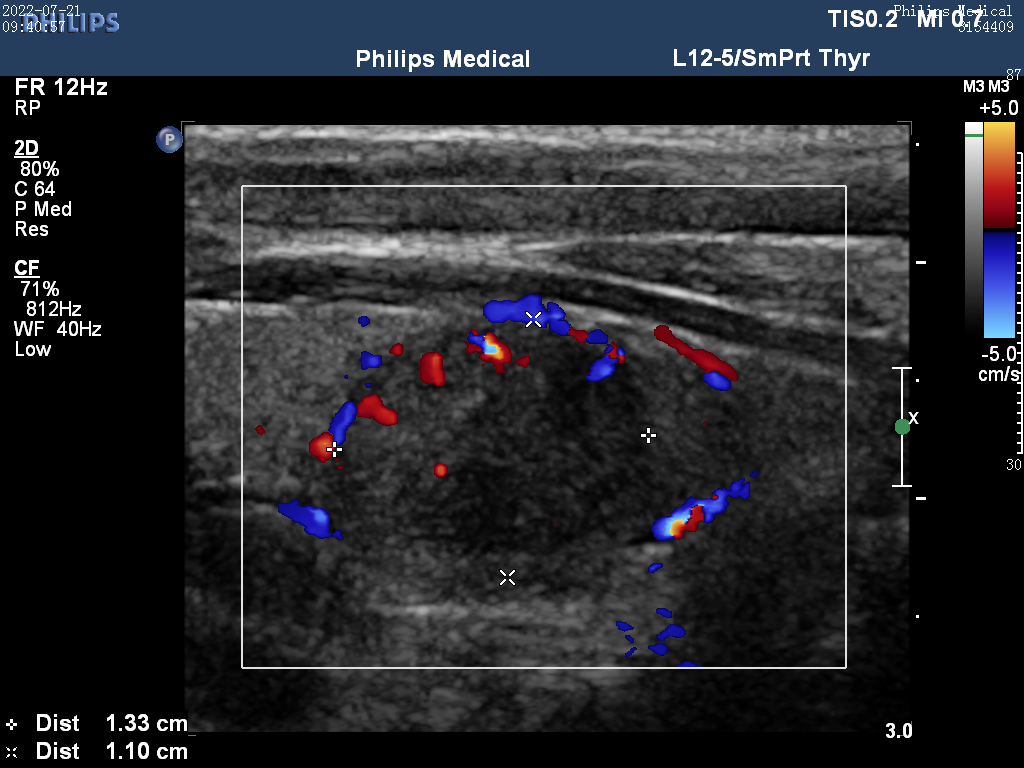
Thyroid and neck sonography.
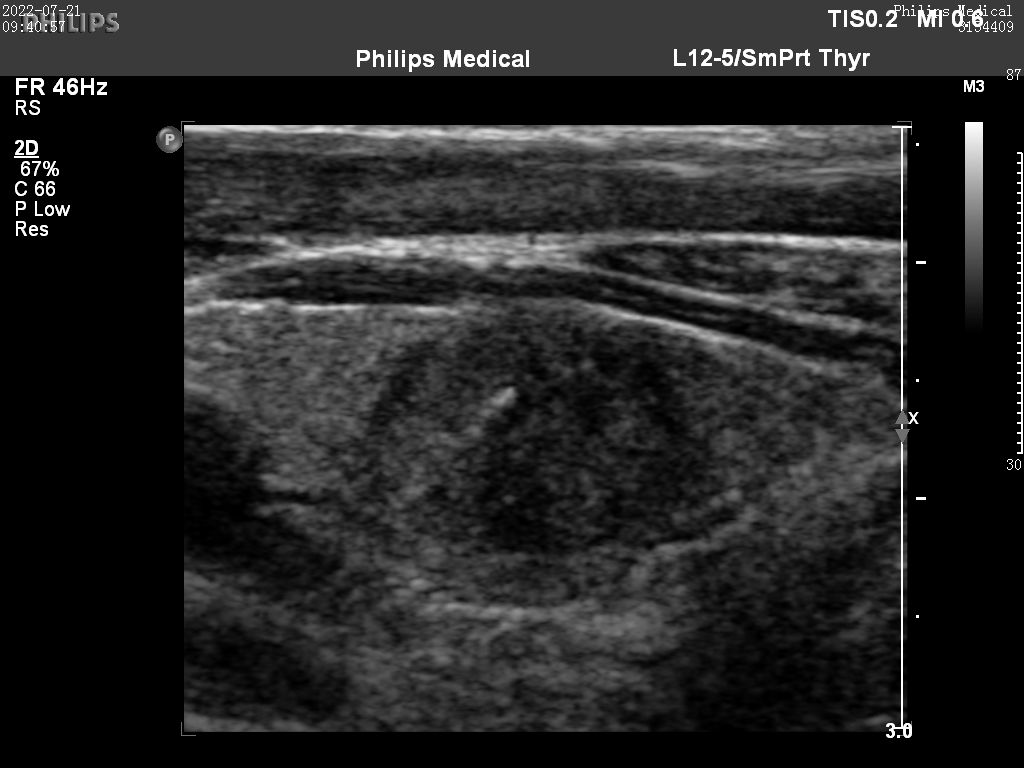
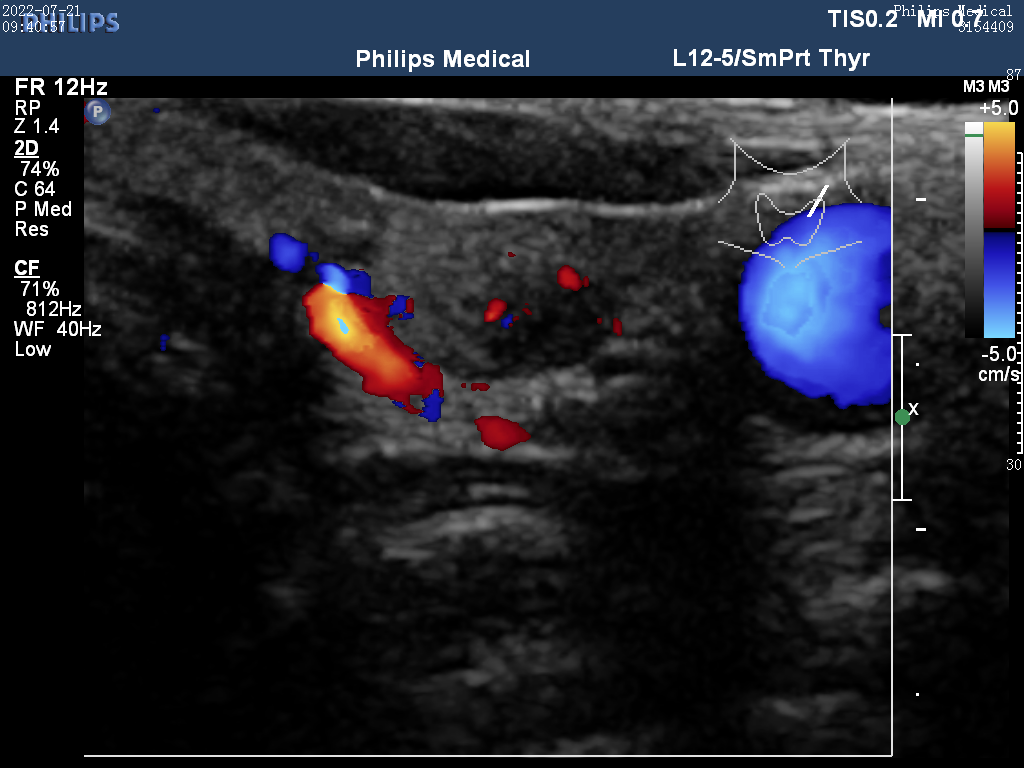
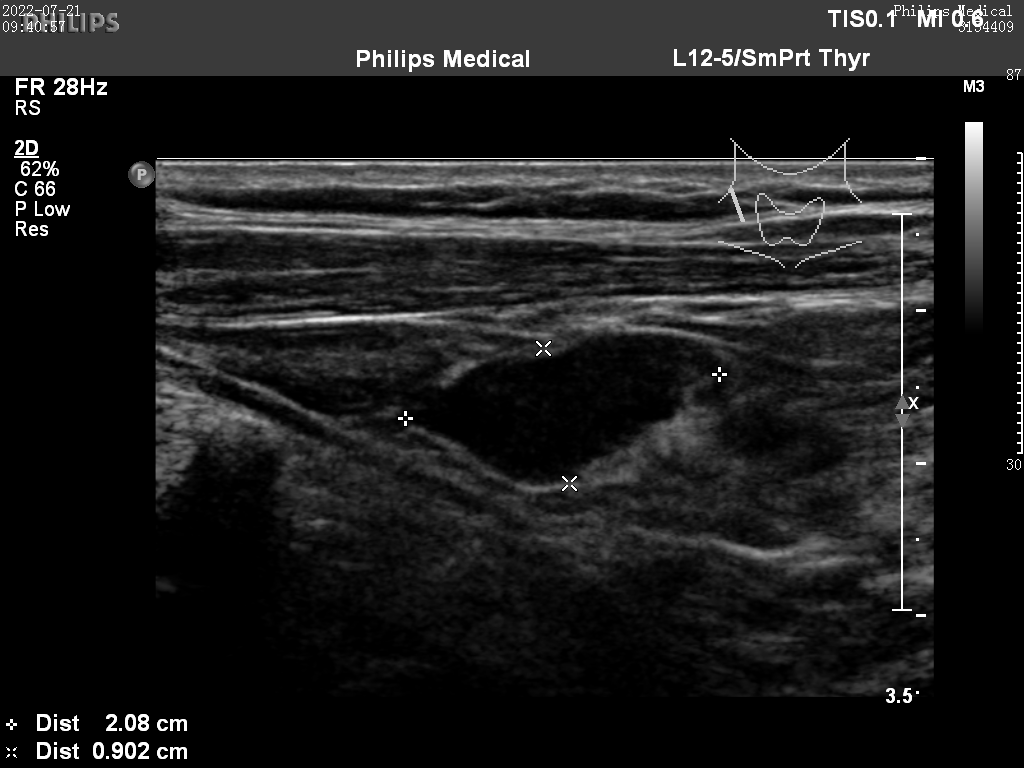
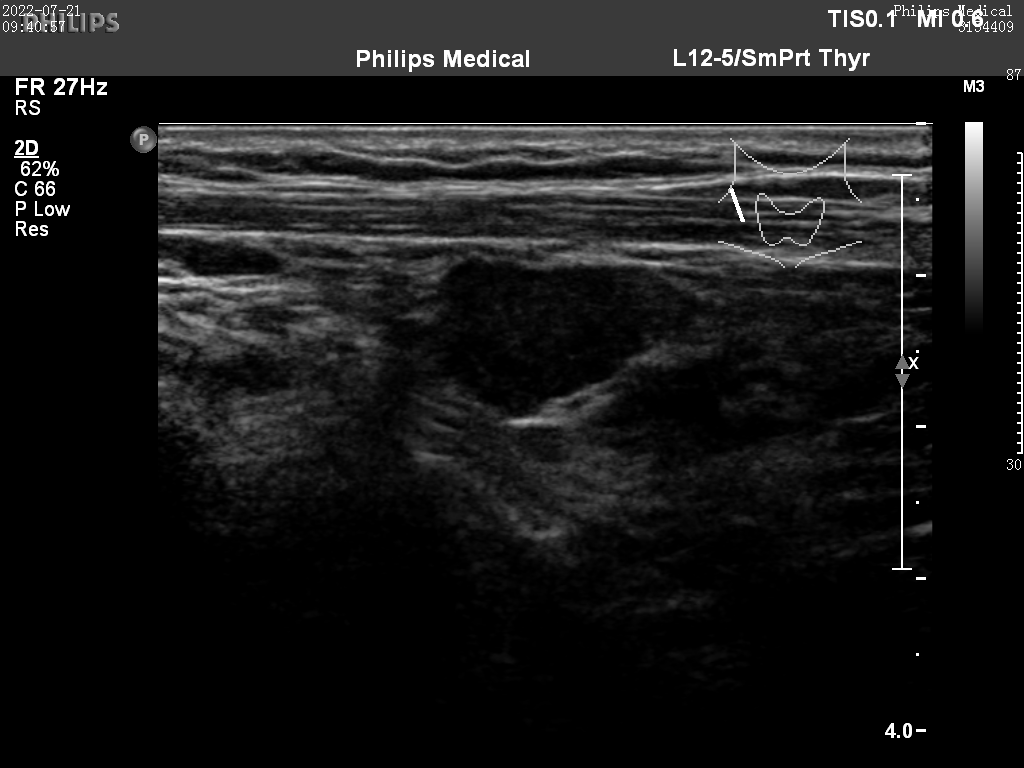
Grey-scale: images 2, 4 and 5. Colour Doppler: images 1 and 3. Calipers on images 1 and 4.
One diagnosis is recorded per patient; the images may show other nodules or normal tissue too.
The thyroid tissue removed at surgery was benign on histology.